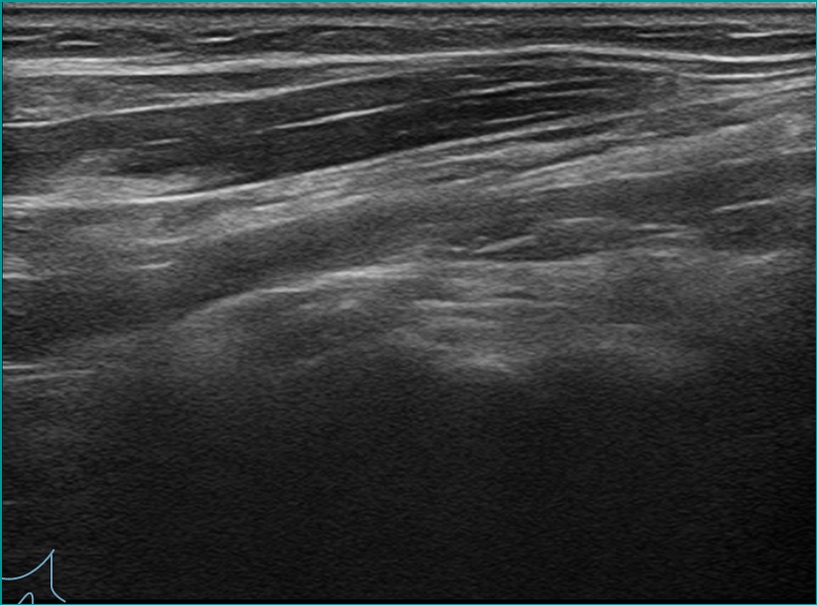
Ultrasound of the thyroid and neck.
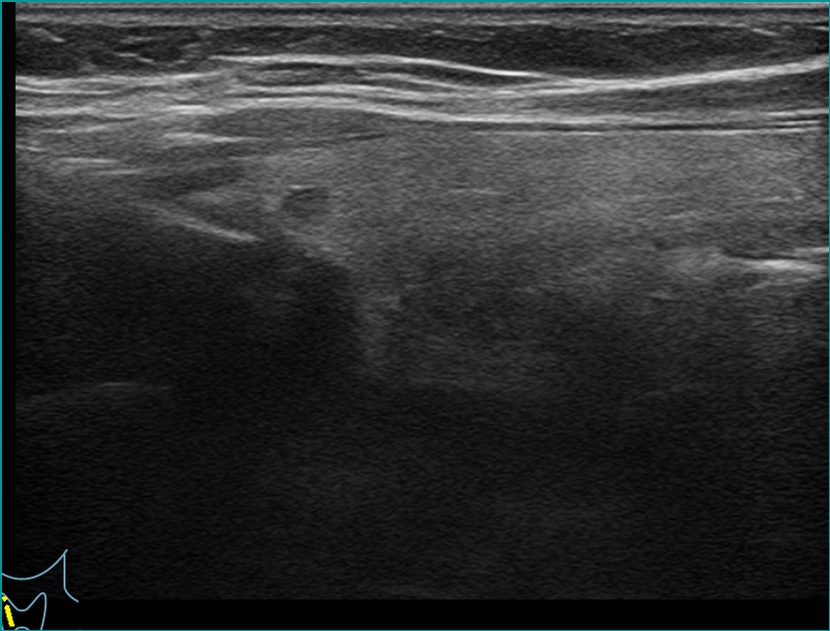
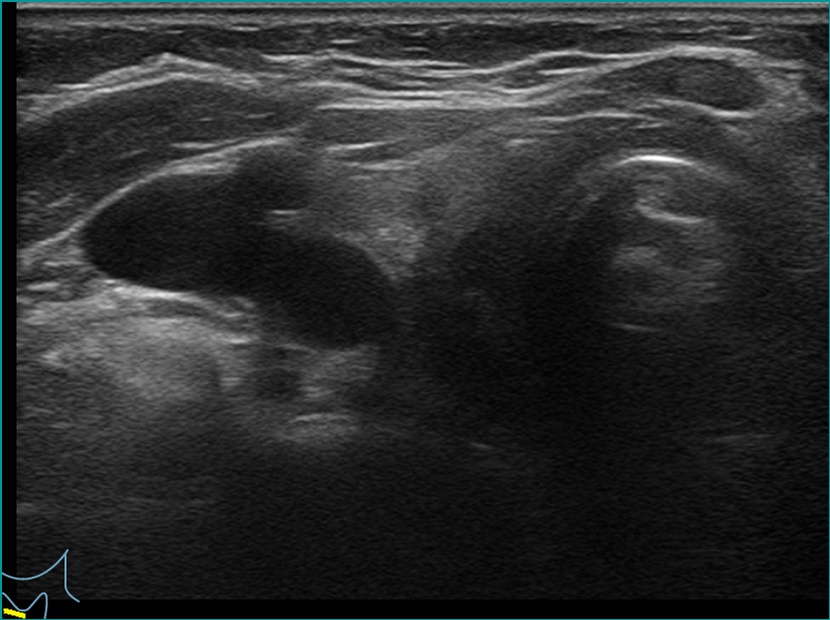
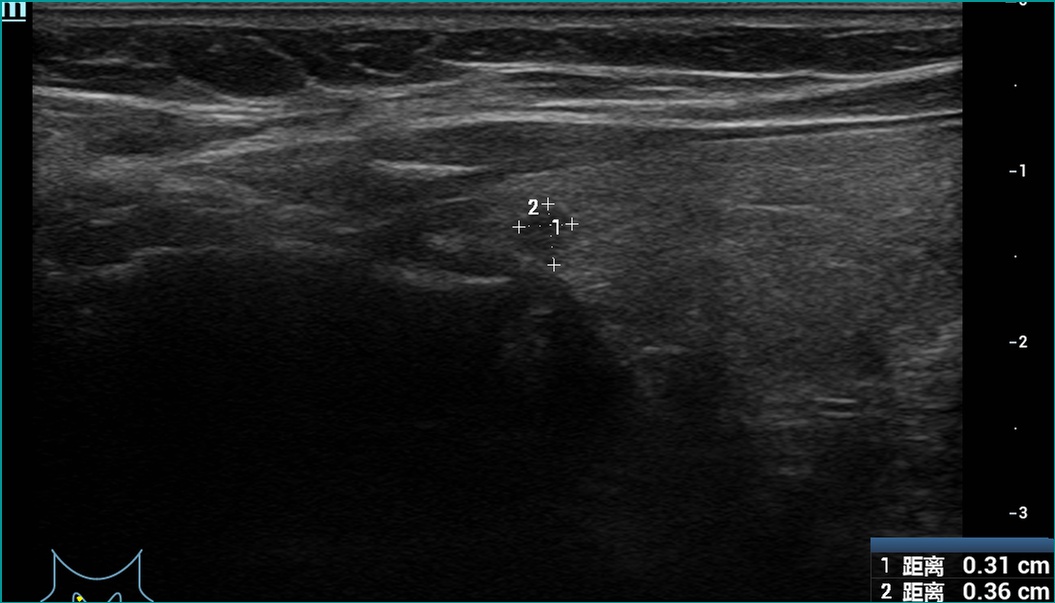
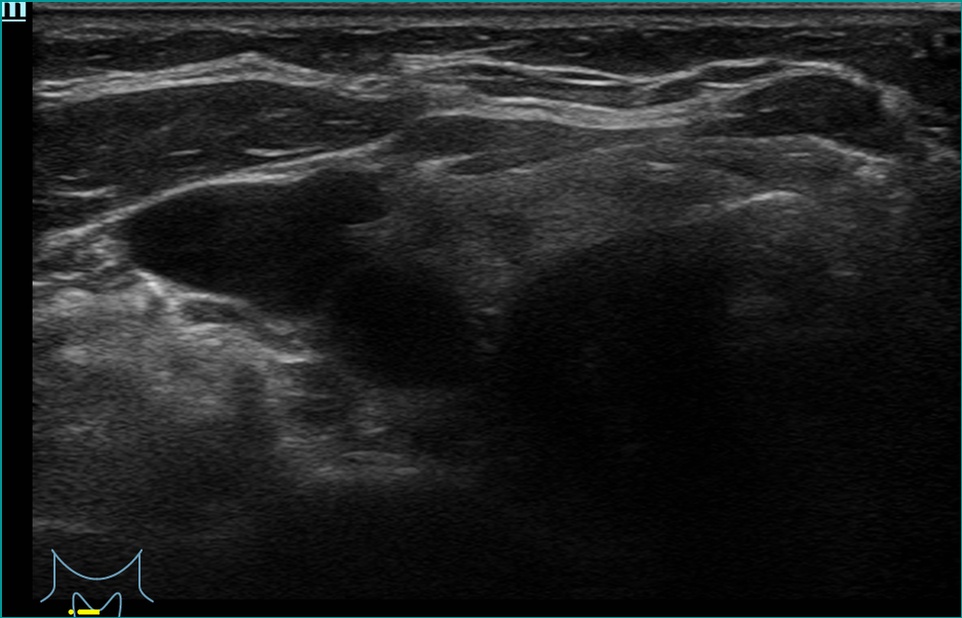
B-mode: all images. Transverse: images 3 and 5. Calipers are placed on image 4.
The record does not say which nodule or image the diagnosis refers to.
The thyroid tissue removed at surgery was malignant on histology.